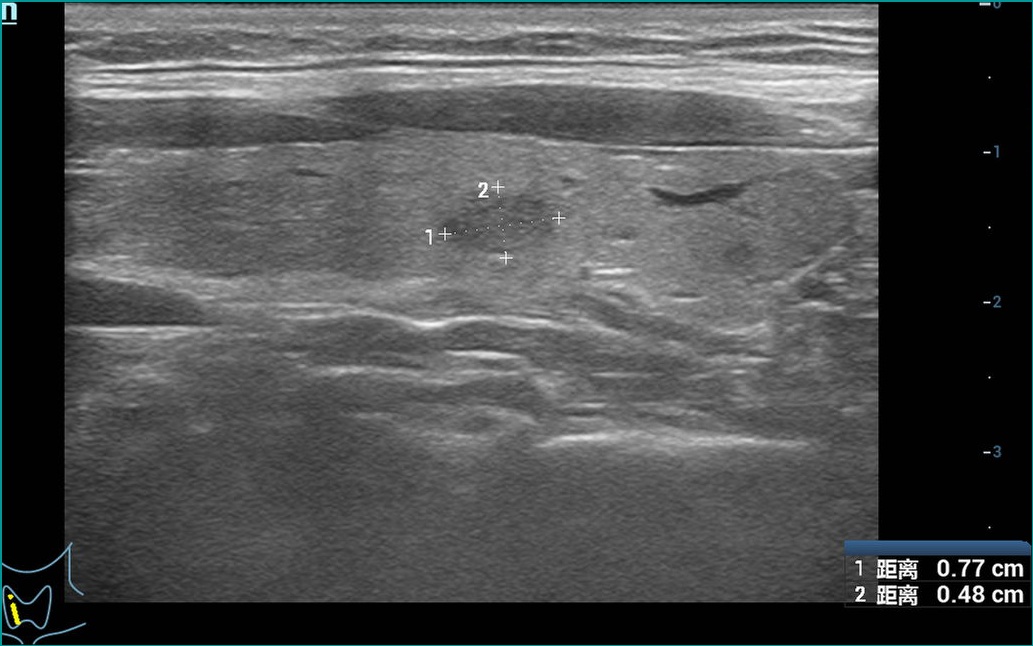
Ultrasound of the thyroid and neck.
Image 1: B-mode, longitudinal, with calipers.
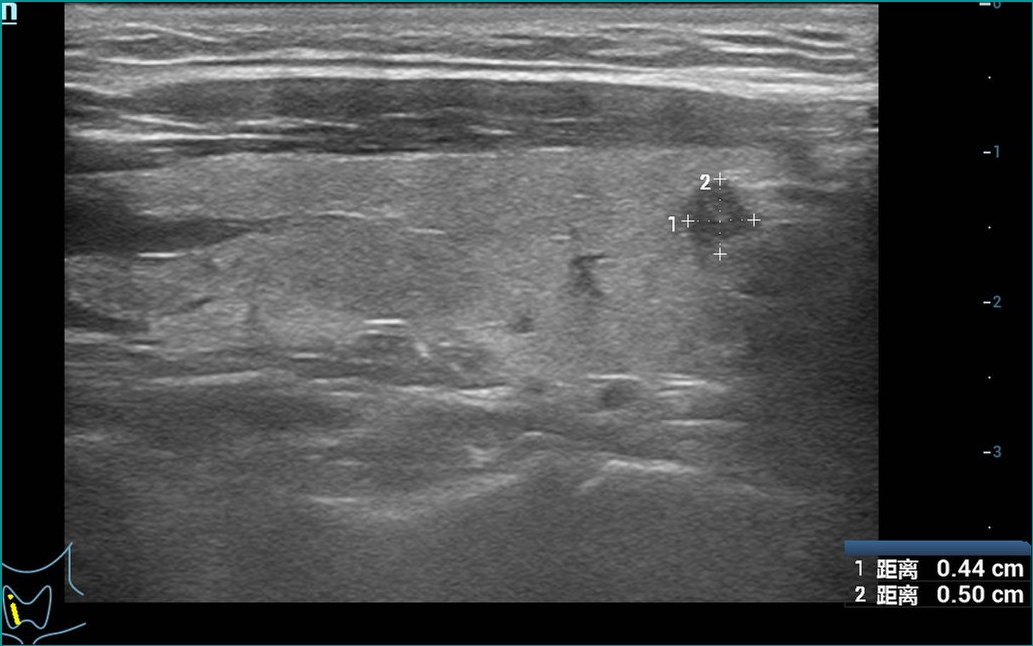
Image 2: B-mode, longitudinal, with calipers.
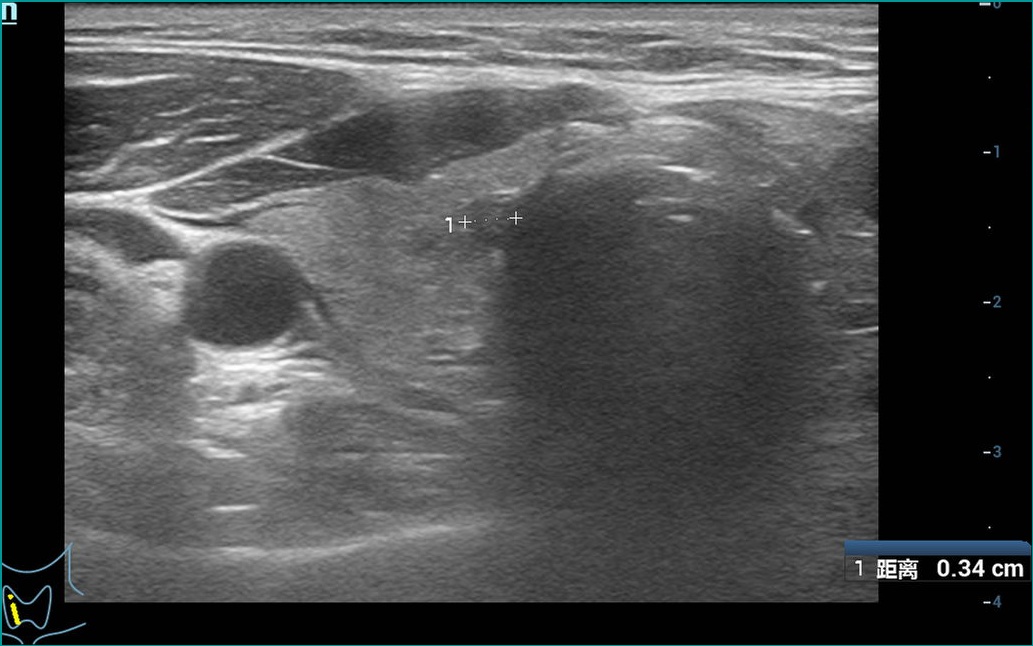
Image 3: B-mode, transverse, with calipers.
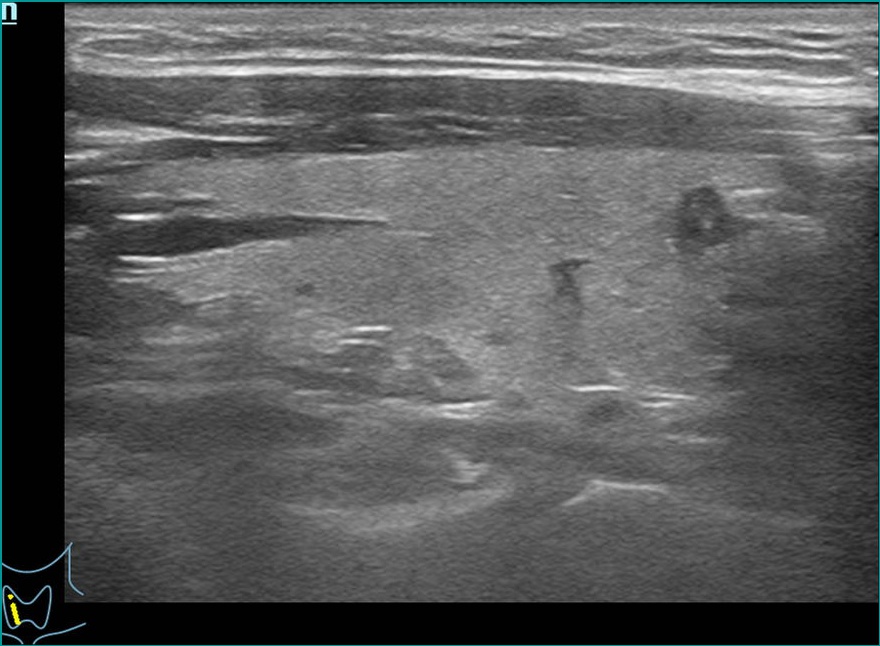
Image 4: B-mode, longitudinal.
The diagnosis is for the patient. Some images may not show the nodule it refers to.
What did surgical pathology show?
Surgical histology: malignant.